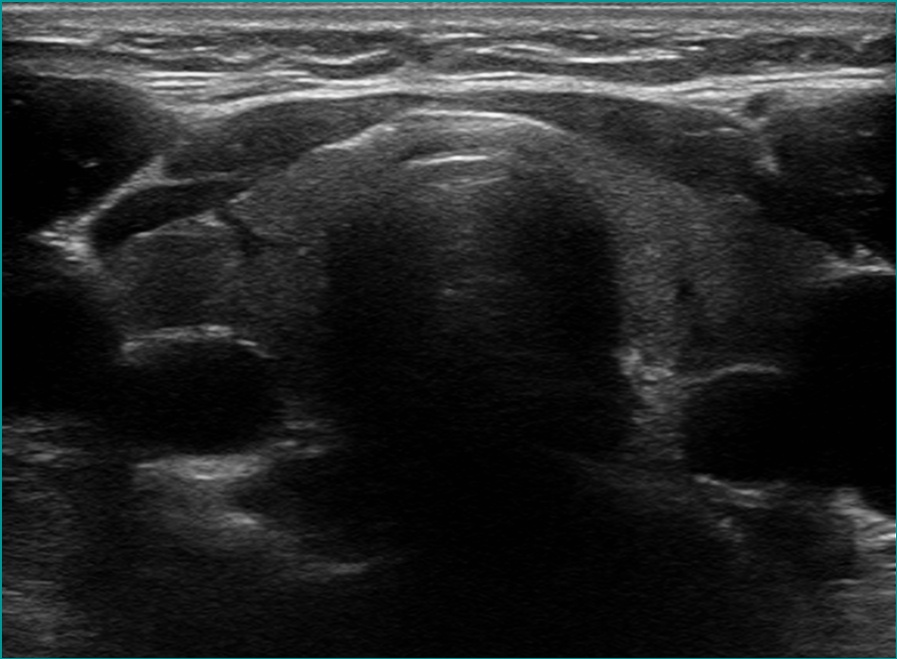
Neck ultrasound for thyroid disease.
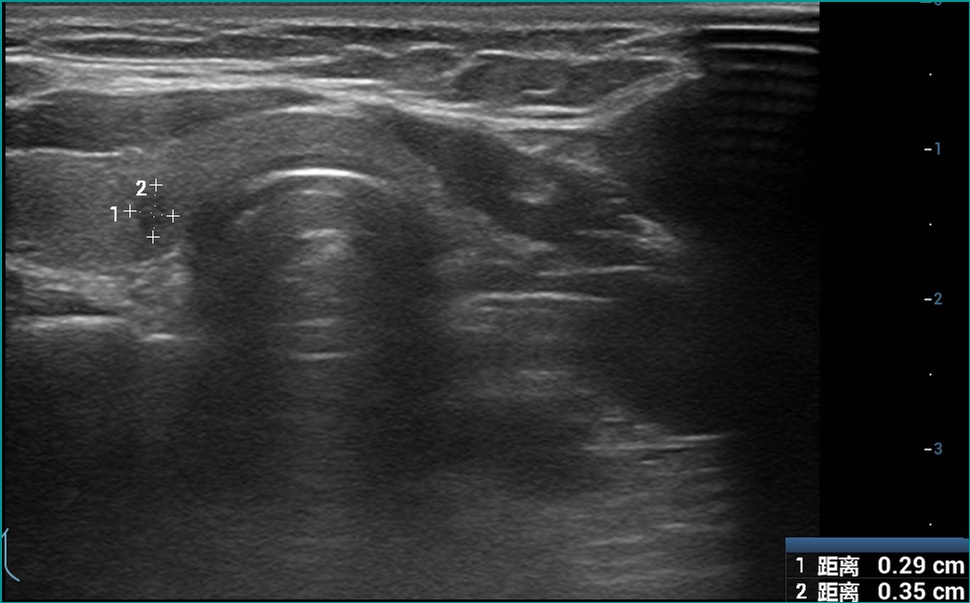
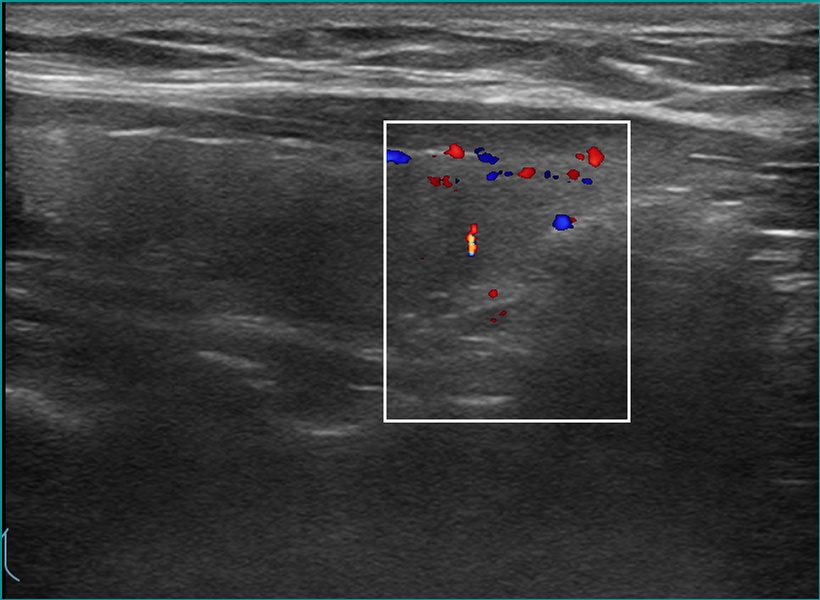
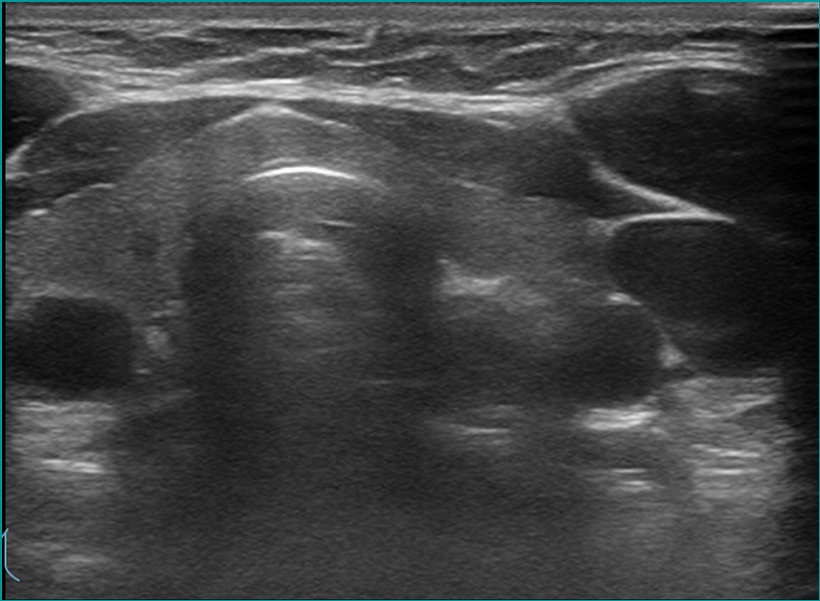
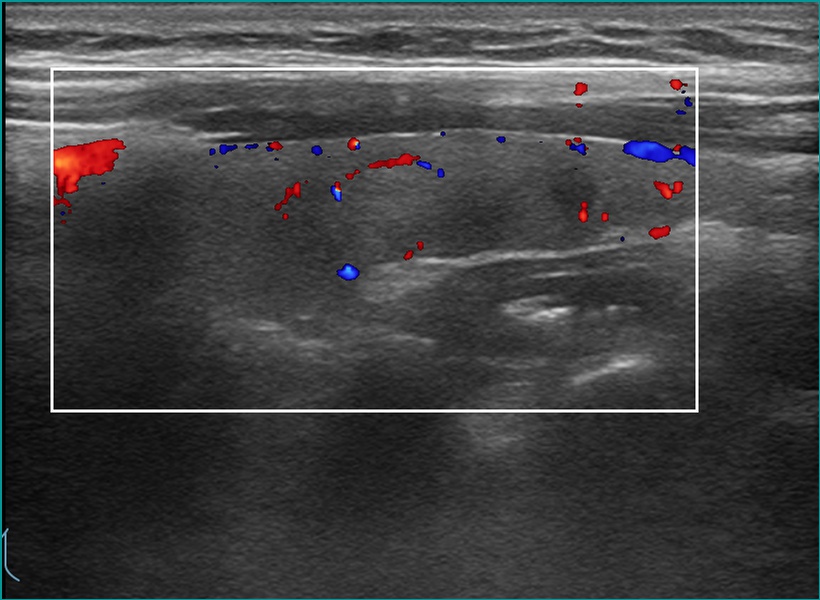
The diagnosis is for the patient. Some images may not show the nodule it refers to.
{"images": [{"image": 1, "mode": "B-mode", "plane": "transverse", "calipers": false}, {"image": 2, "mode": "B-mode", "plane": "transverse", "calipers": true}, {"image": 3, "mode": "colour Doppler", "plane": "longitudinal", "calipers": false}, {"image": 4, "mode": "B-mode", "plane": "transverse", "calipers": false}, {"image": 5, "mode": "colour Doppler", "plane": "longitudinal", "calipers": false}], "surgical_pathology": "malignant"}